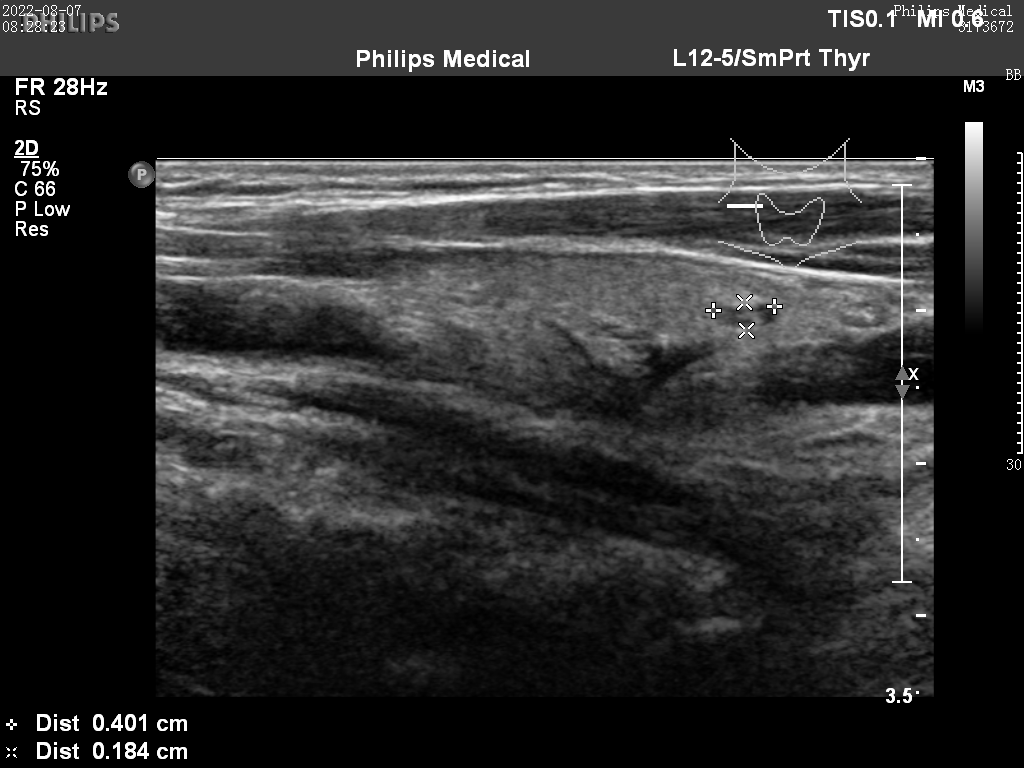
Thyroid ultrasound examination, with neck views.
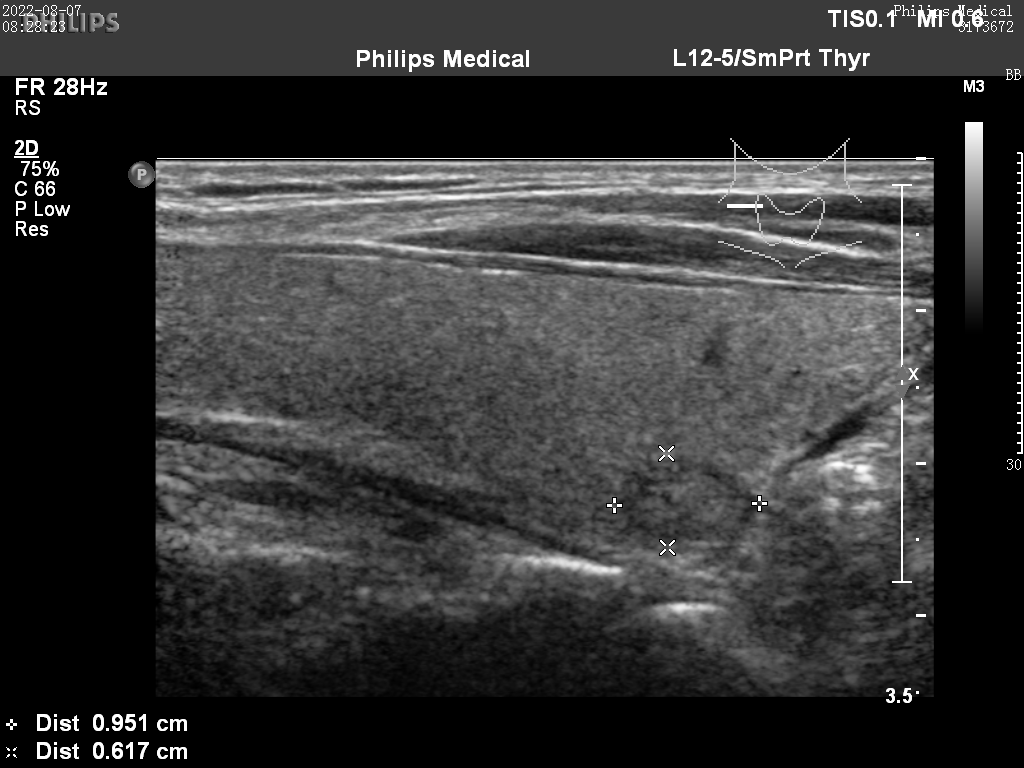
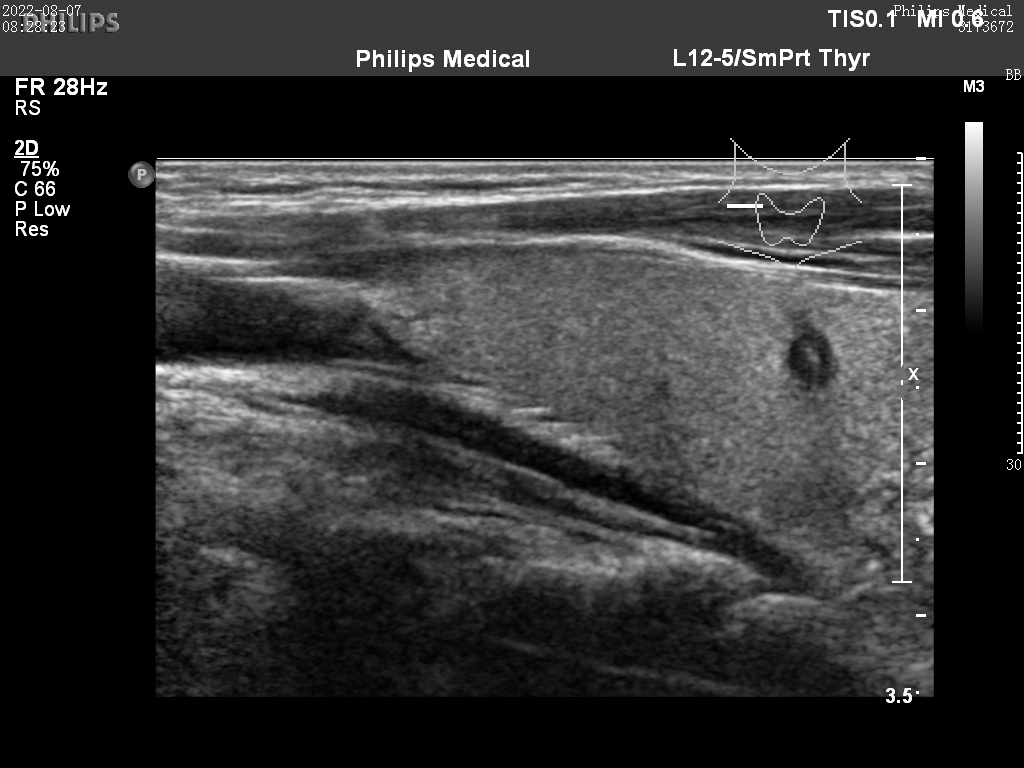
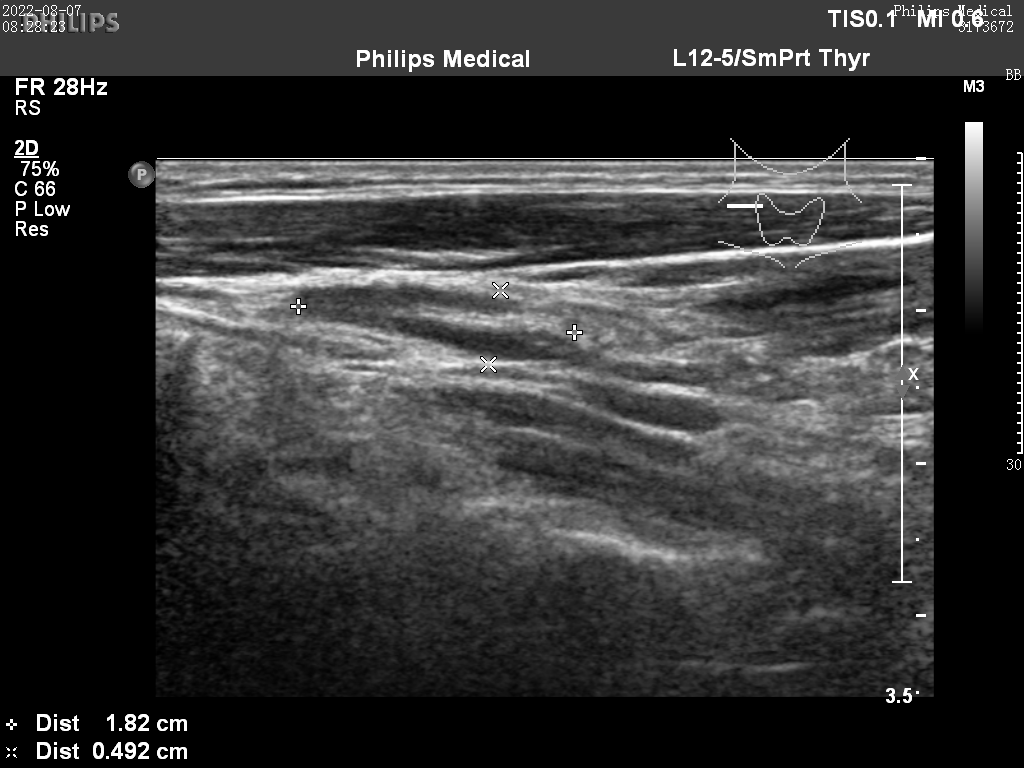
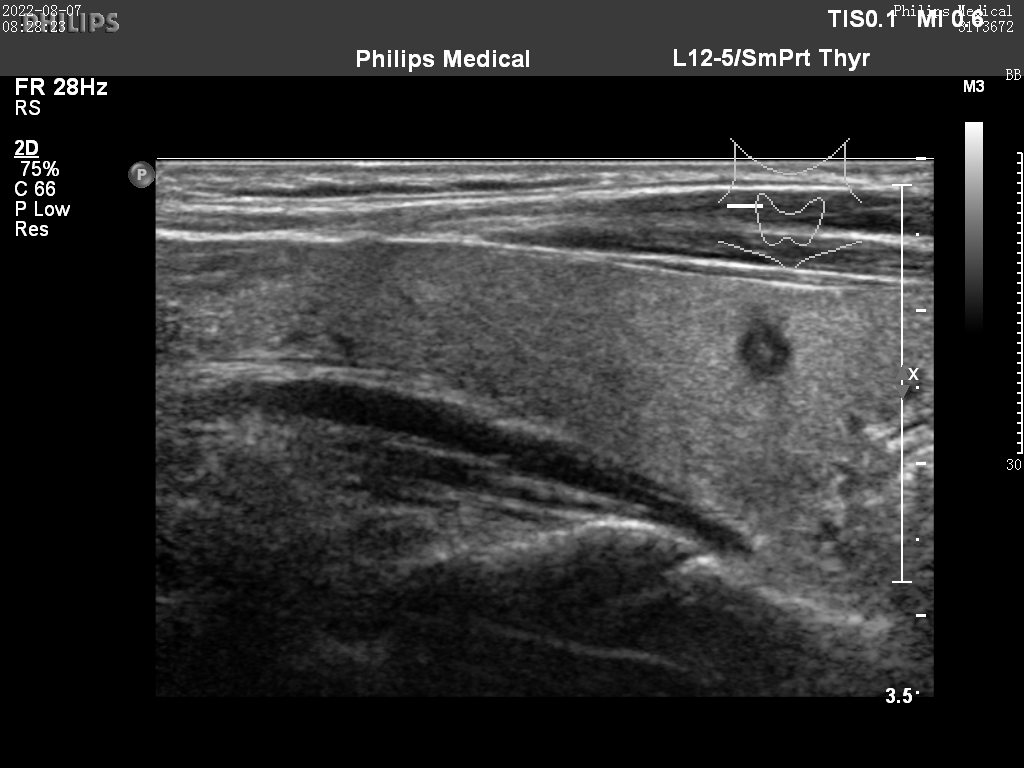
Grey-scale: all images. Calipers on images 1, 2 and 4.
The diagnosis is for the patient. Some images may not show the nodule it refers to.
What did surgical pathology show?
Benign.